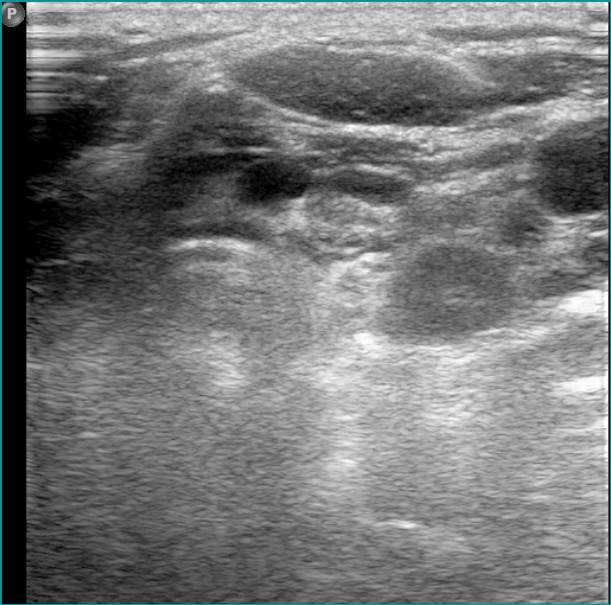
Thyroid and neck sonography.
Image 1: Grey-scale.
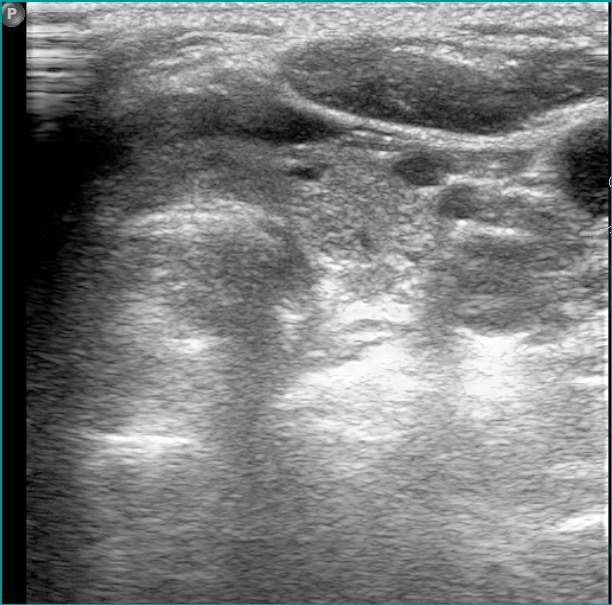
Image 2: Grey-scale.
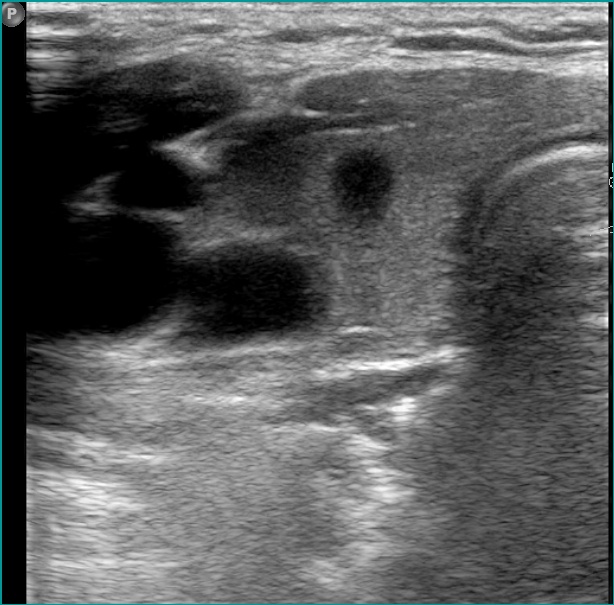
Image 3: Grey-scale.
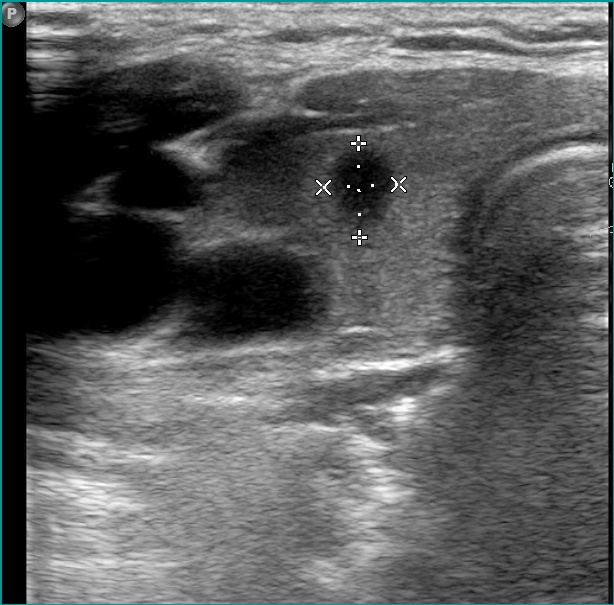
Image 4: Grey-scale, transverse, with calipers.
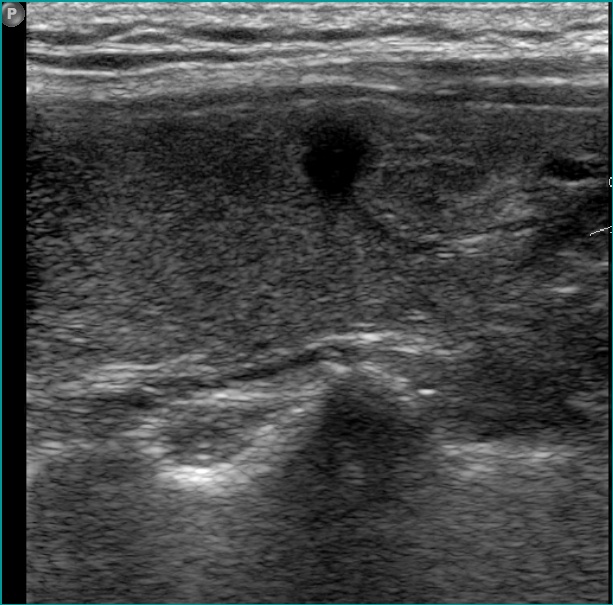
Image 5: Grey-scale.
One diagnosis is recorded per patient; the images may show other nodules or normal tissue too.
The thyroid tissue removed at surgery was malignant on histology.